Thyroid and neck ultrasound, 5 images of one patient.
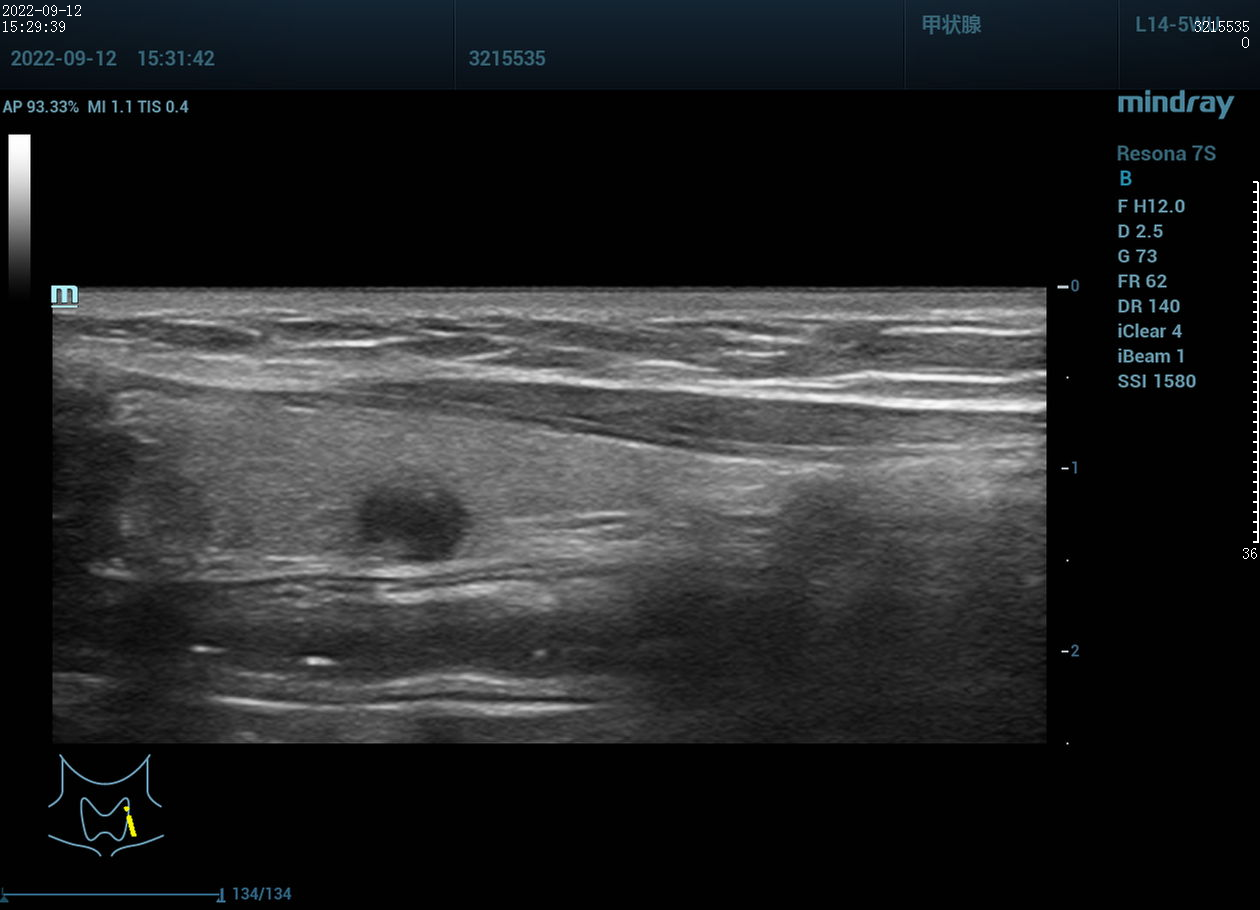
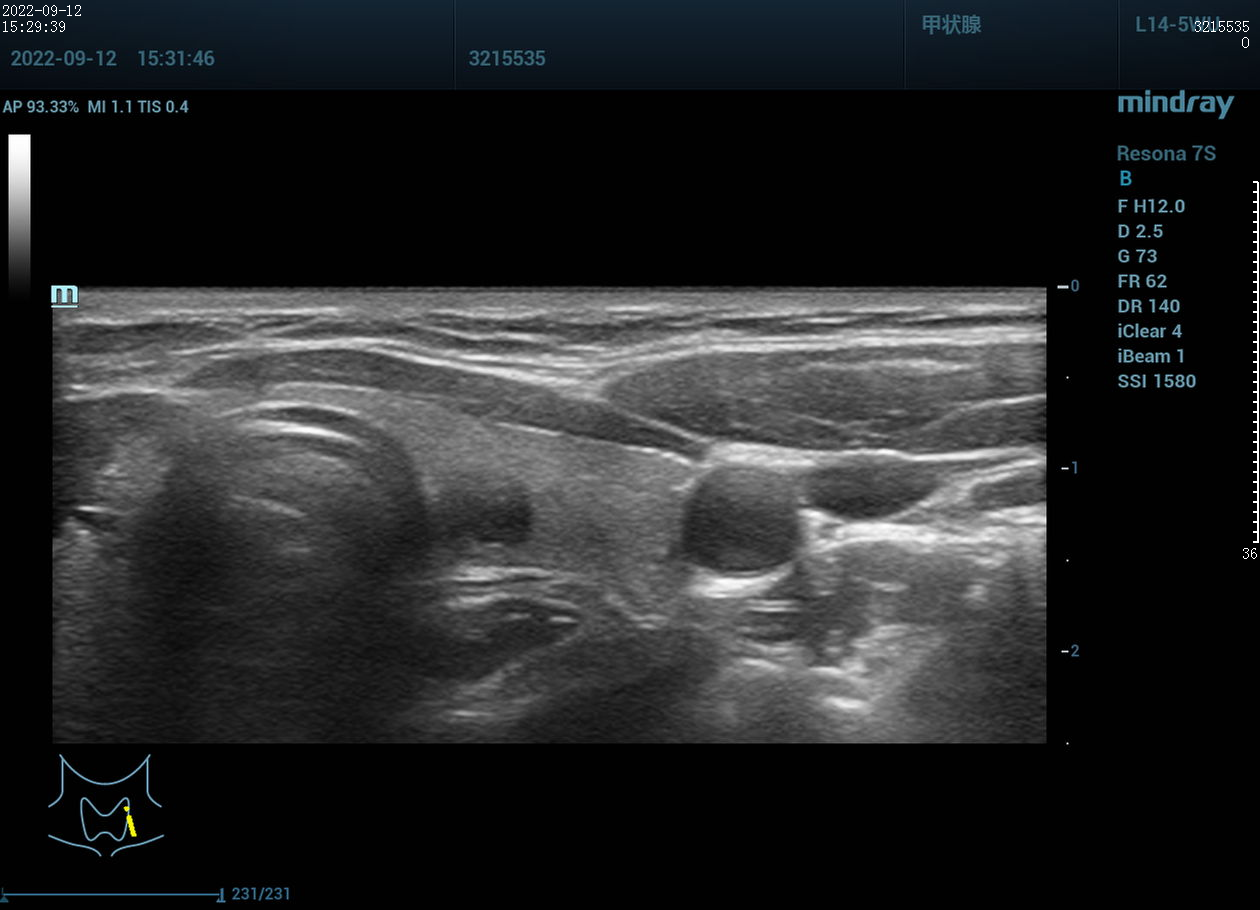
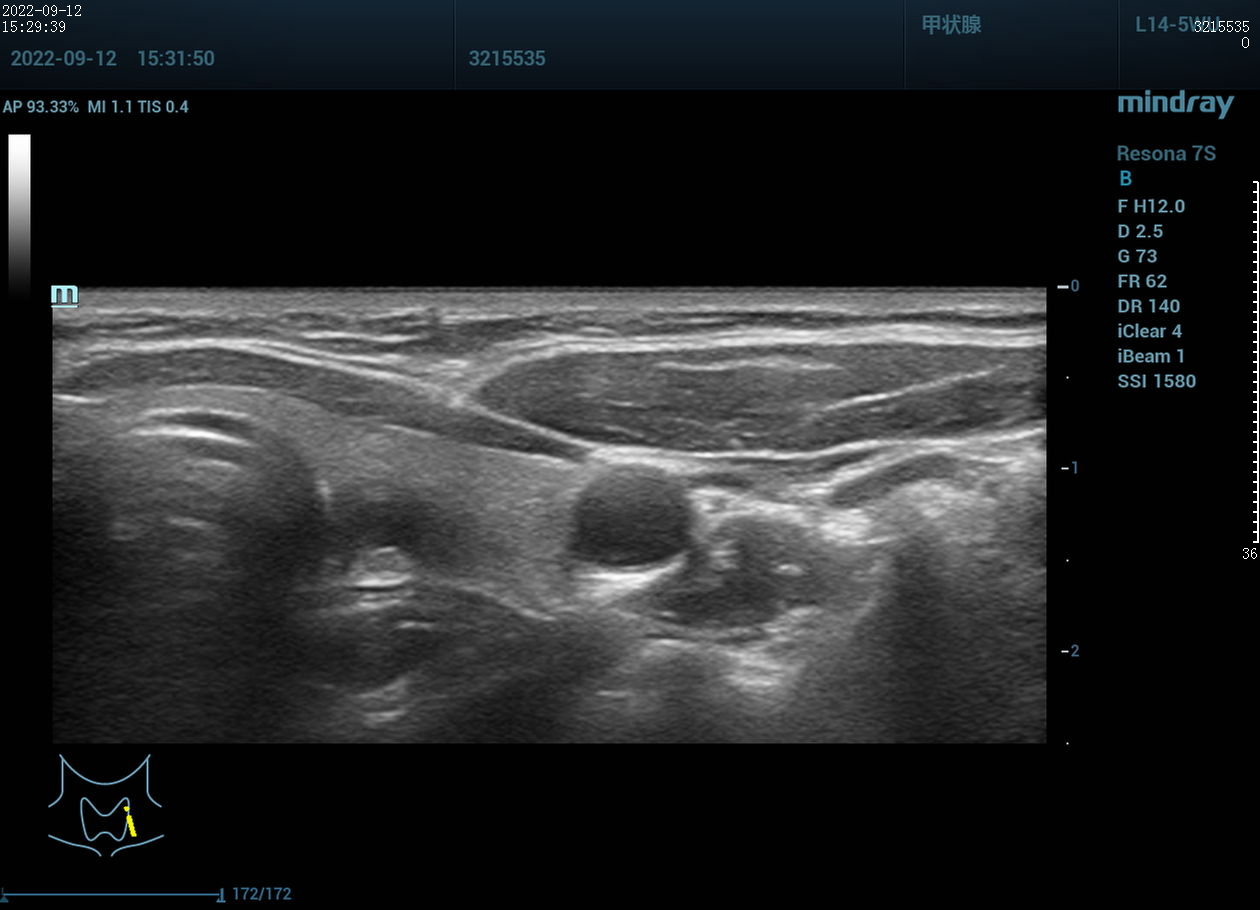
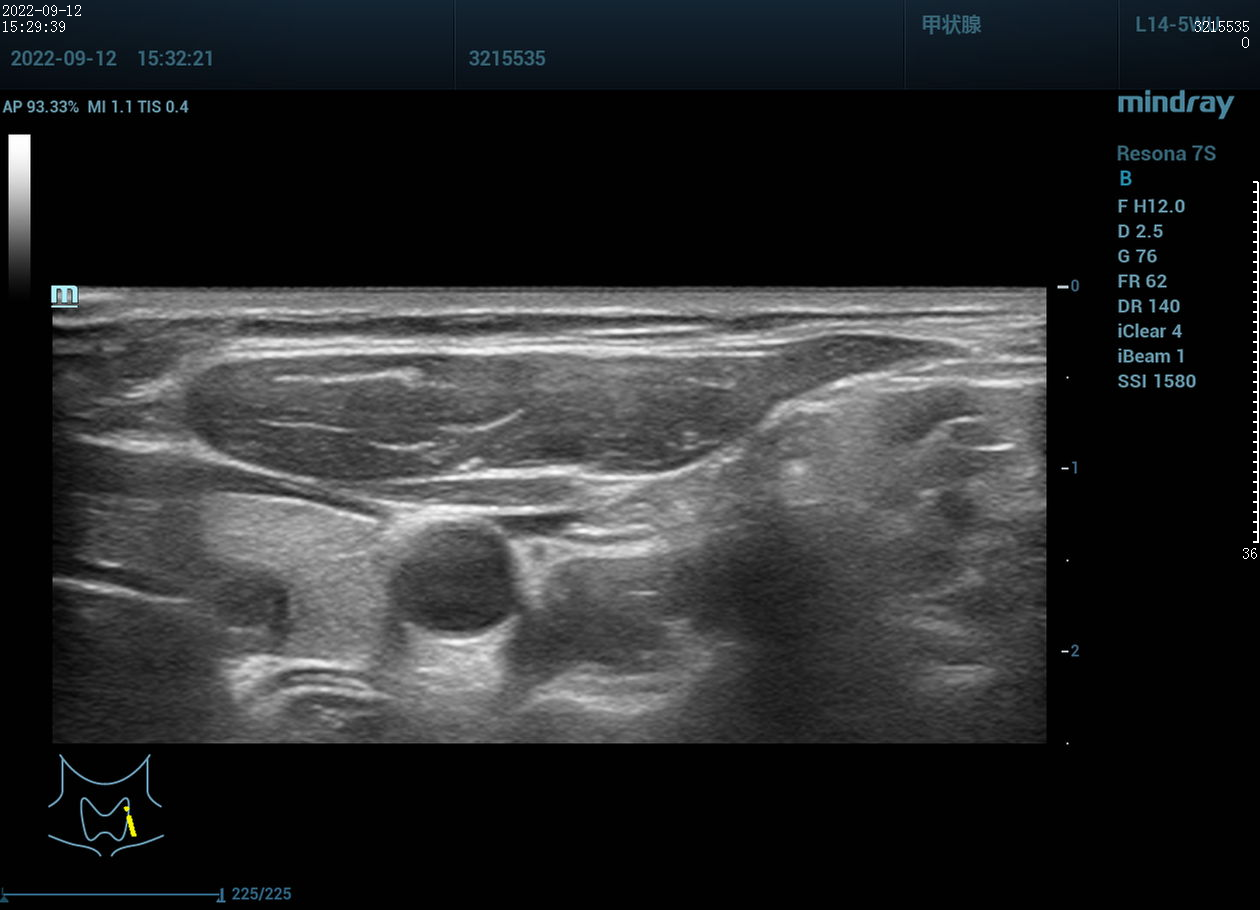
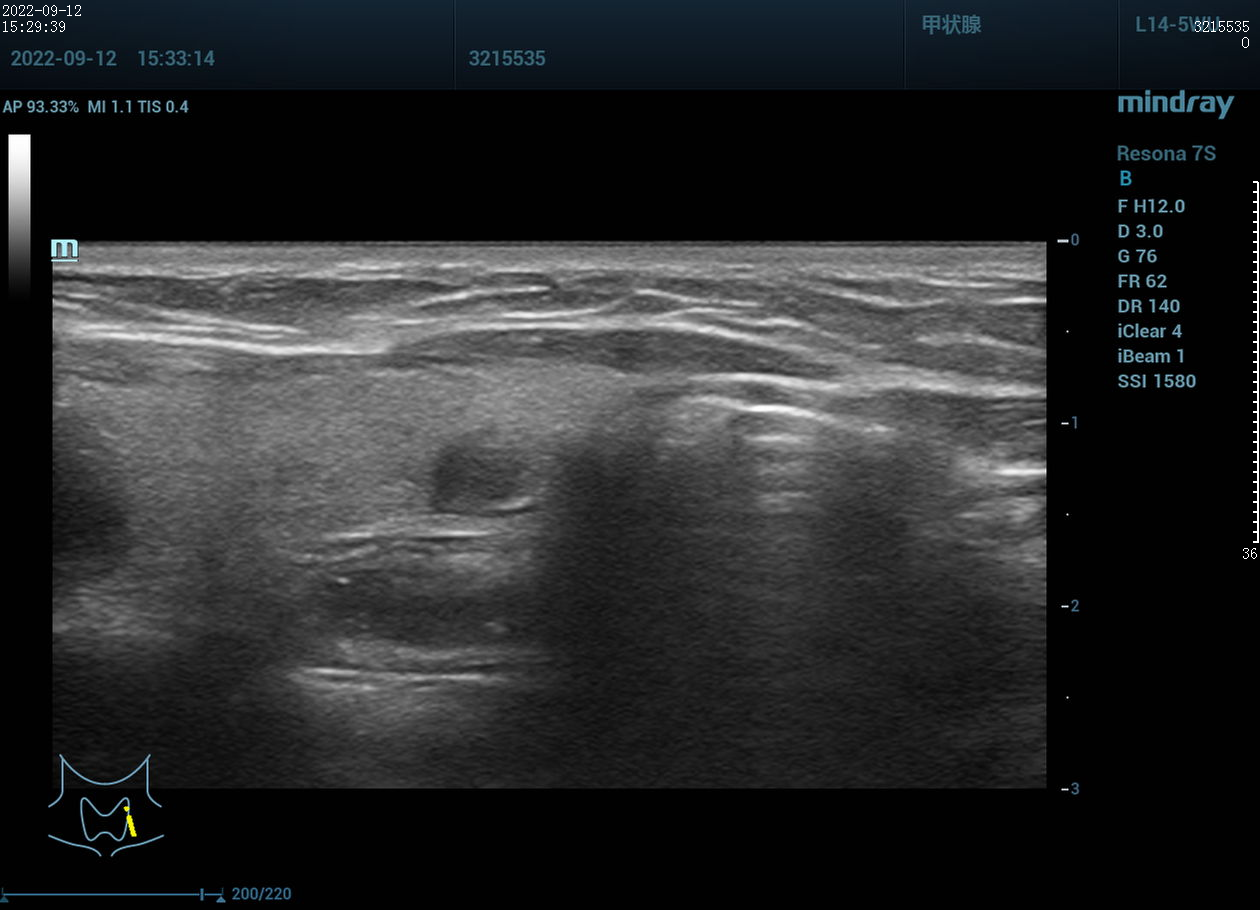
B-mode: all images. Longitudinal: image 1. No calipers are shown.
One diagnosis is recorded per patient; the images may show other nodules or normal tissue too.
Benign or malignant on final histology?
Malignant.